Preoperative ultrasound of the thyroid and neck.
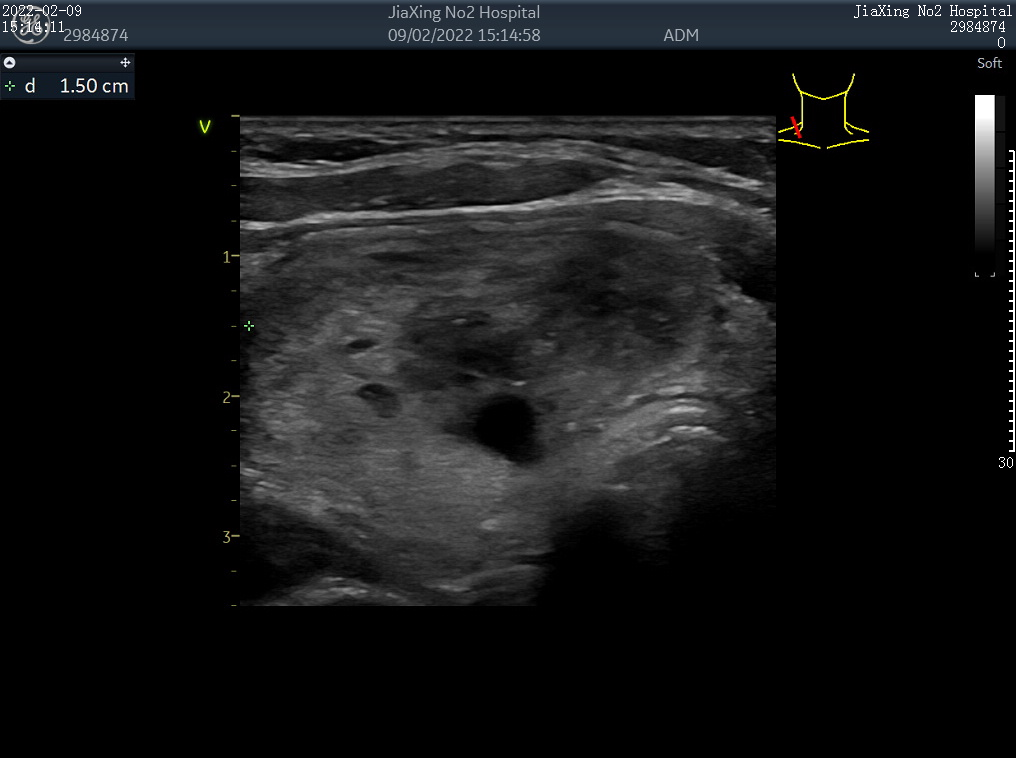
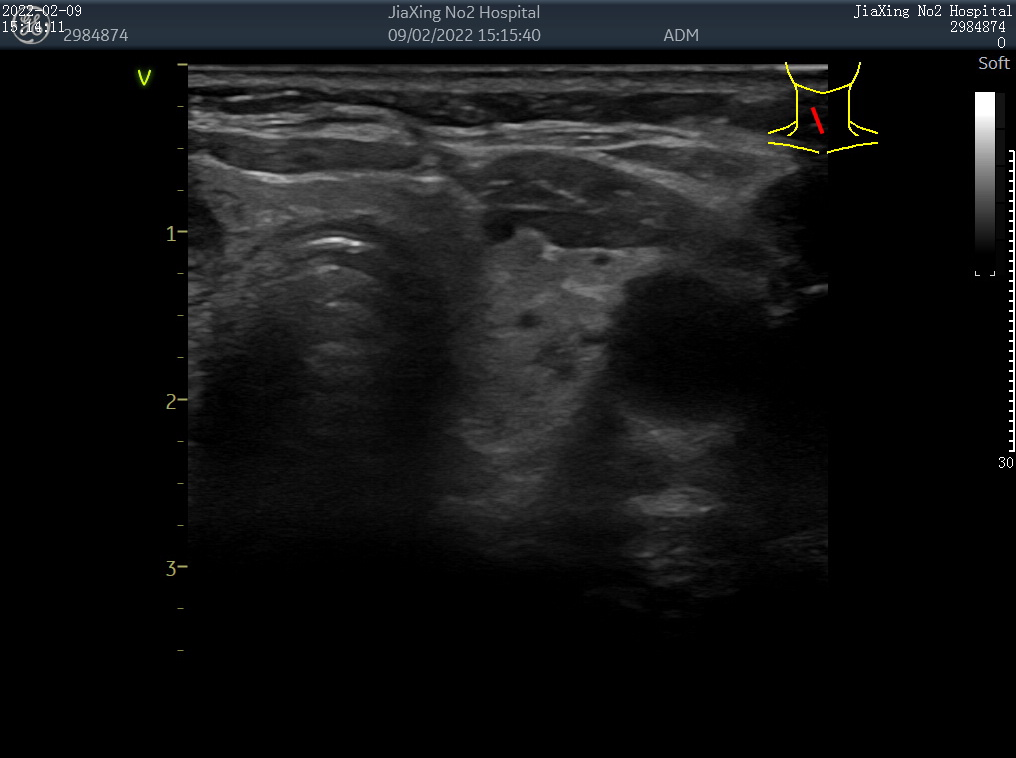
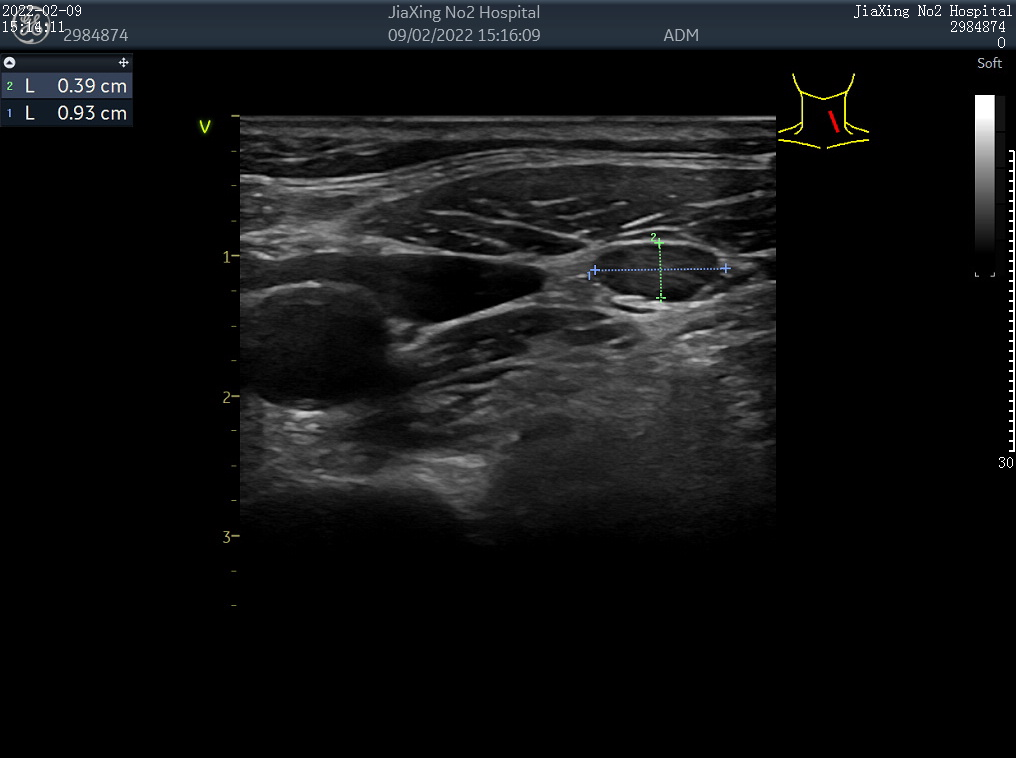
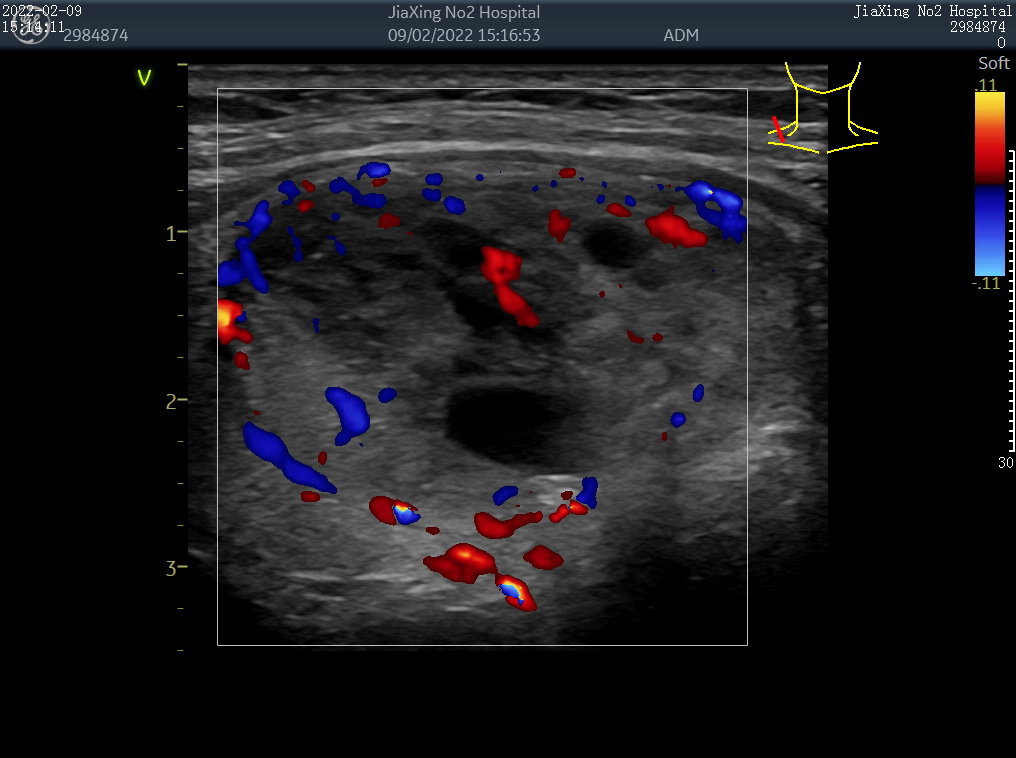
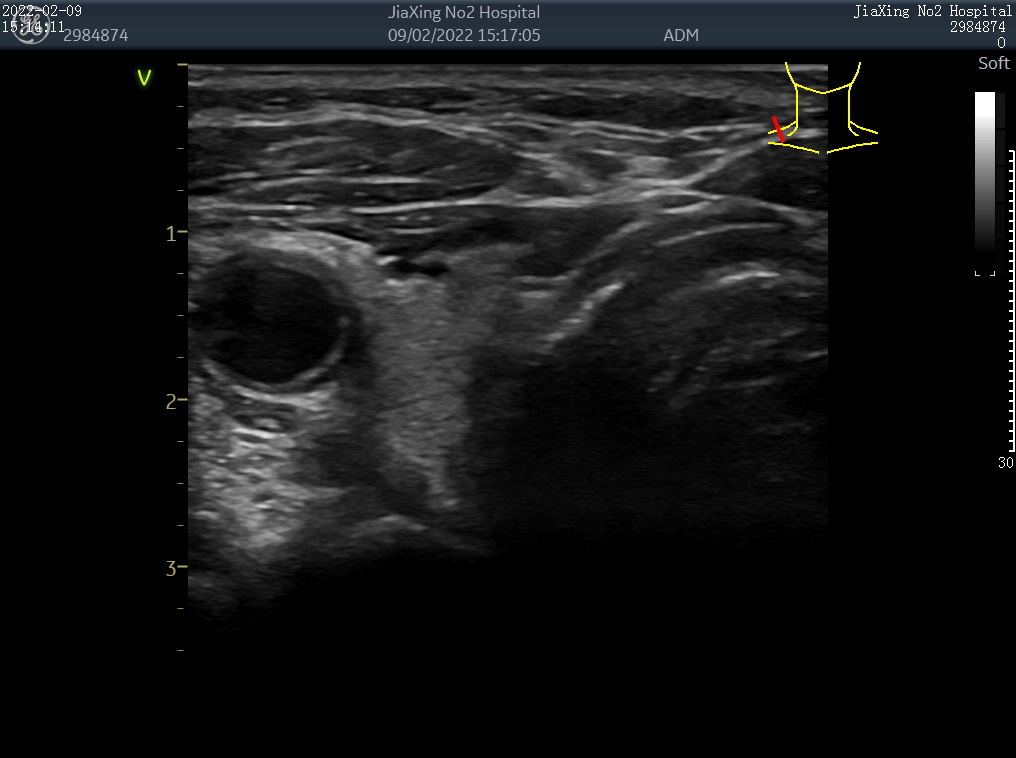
Grey-scale: images 1, 2, 3 and 5. Colour Doppler: image 4. Calipers on images 1 and 3.
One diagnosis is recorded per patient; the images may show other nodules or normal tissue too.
Histology (surgical specimen): benign.